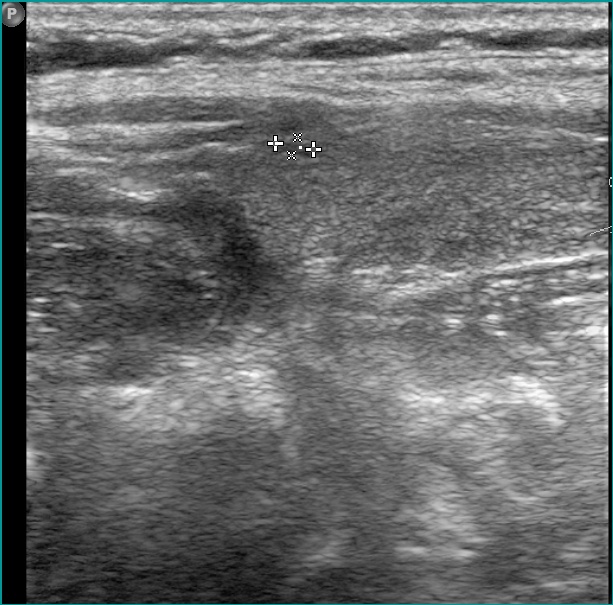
Thyroid ultrasound examination.
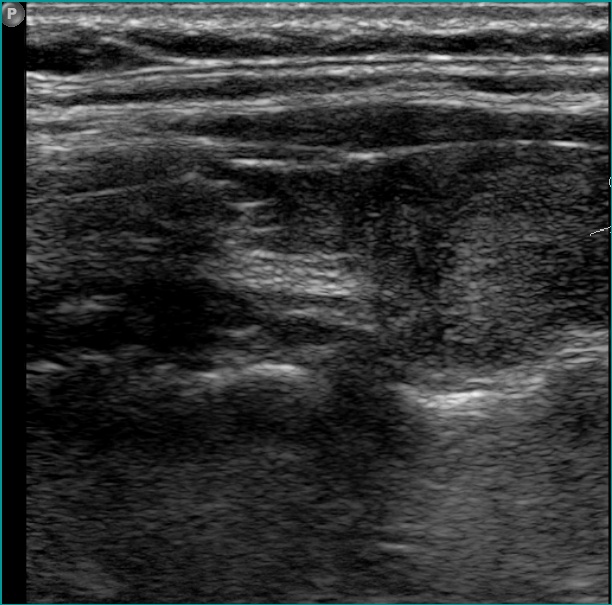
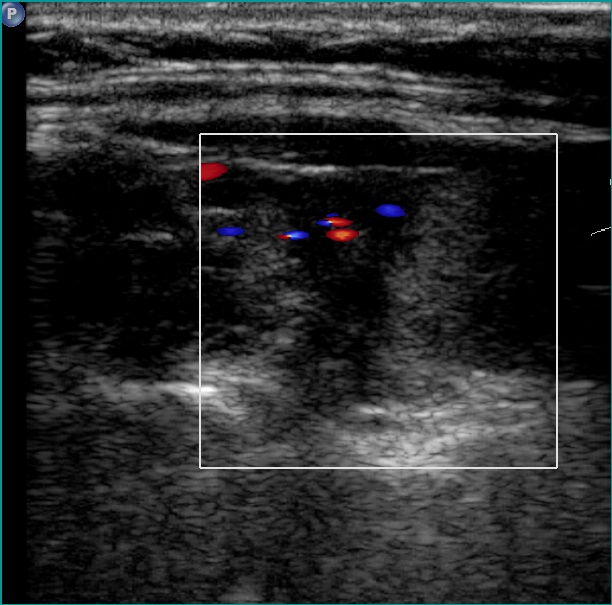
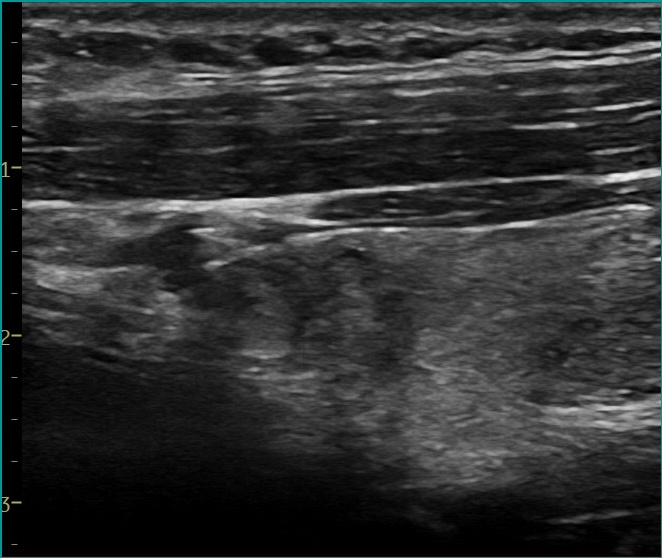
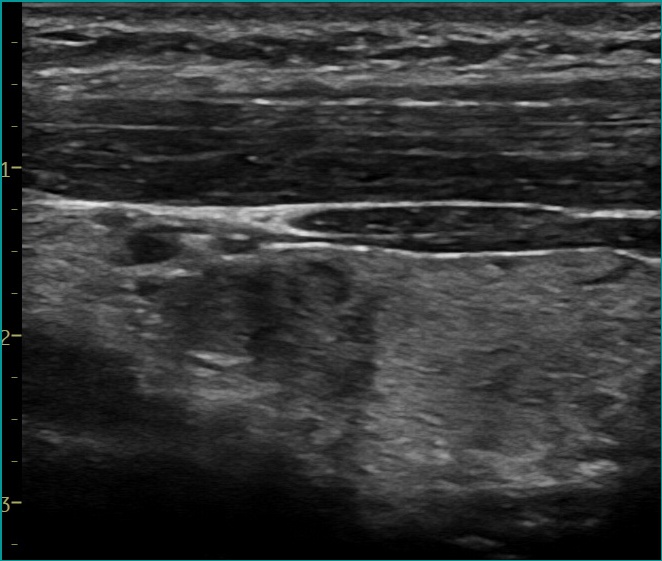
B-mode: images 1, 2, 4 and 5. Colour Doppler: image 3. Calipers on image 1.
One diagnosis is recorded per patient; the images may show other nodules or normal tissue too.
Histology (surgical specimen): malignant.